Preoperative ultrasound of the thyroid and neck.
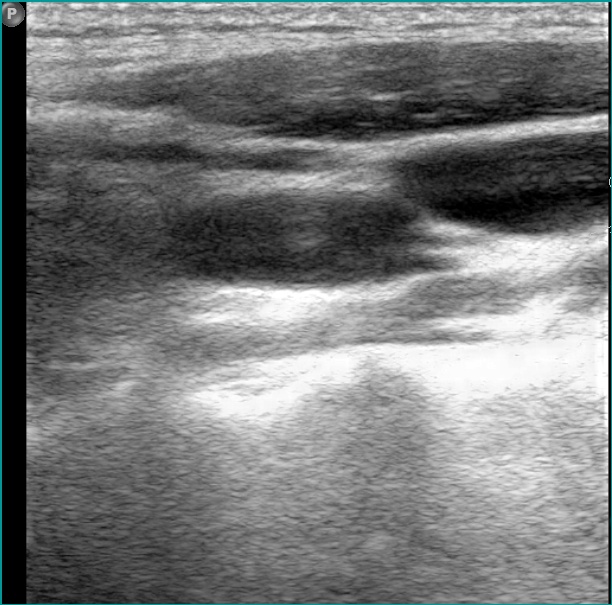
Image 1: B-mode.
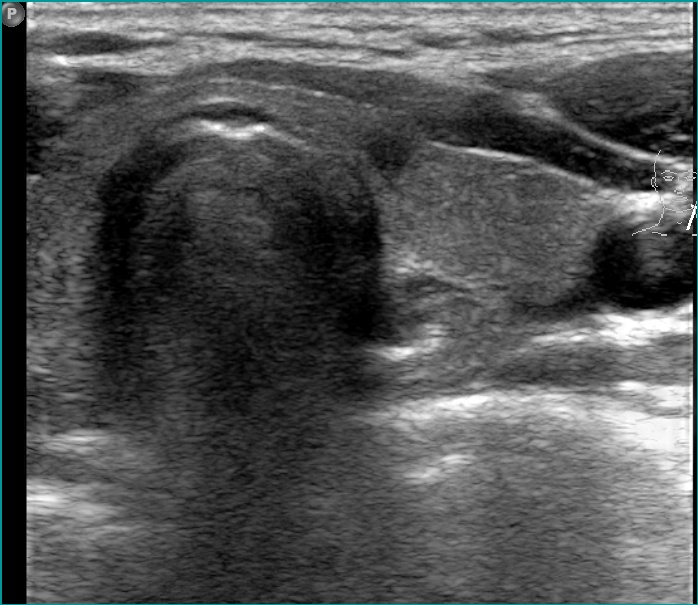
Image 2: B-mode, transverse.
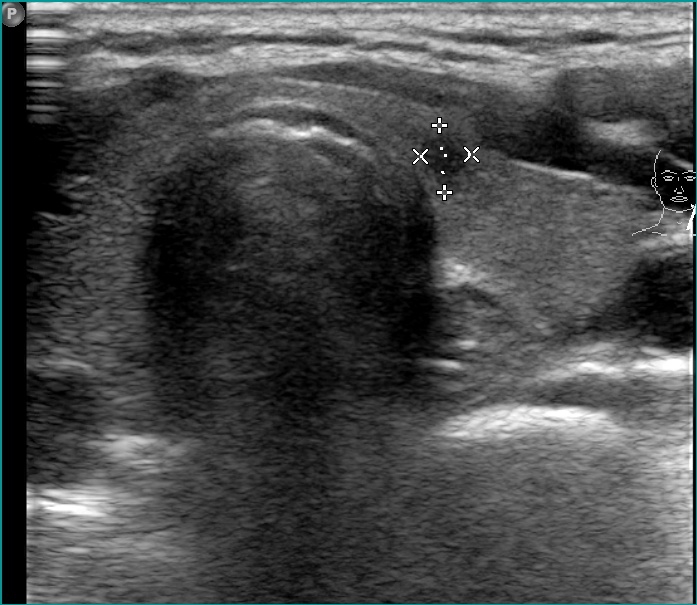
Image 3: B-mode, transverse, calipers placed.
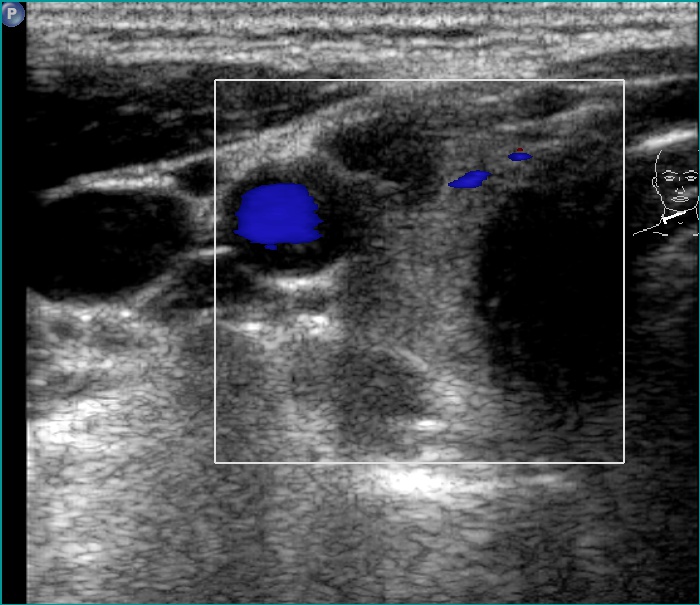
Image 4: Doppler mode, transverse.
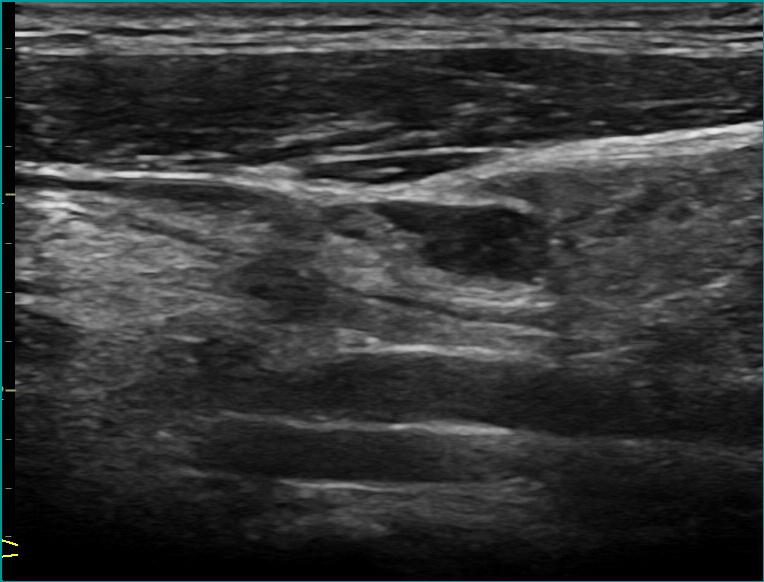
Image 5: B-mode.
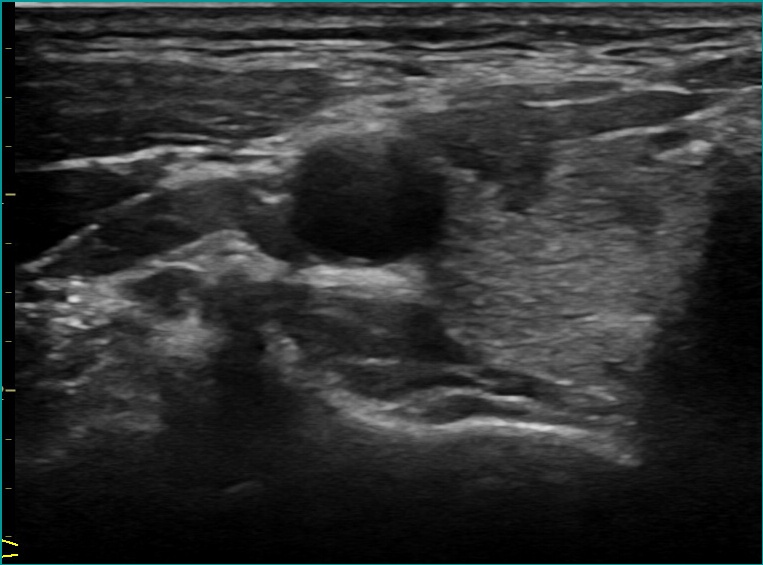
Image 6: B-mode, transverse.
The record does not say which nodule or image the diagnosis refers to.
Histology (surgical specimen): malignant.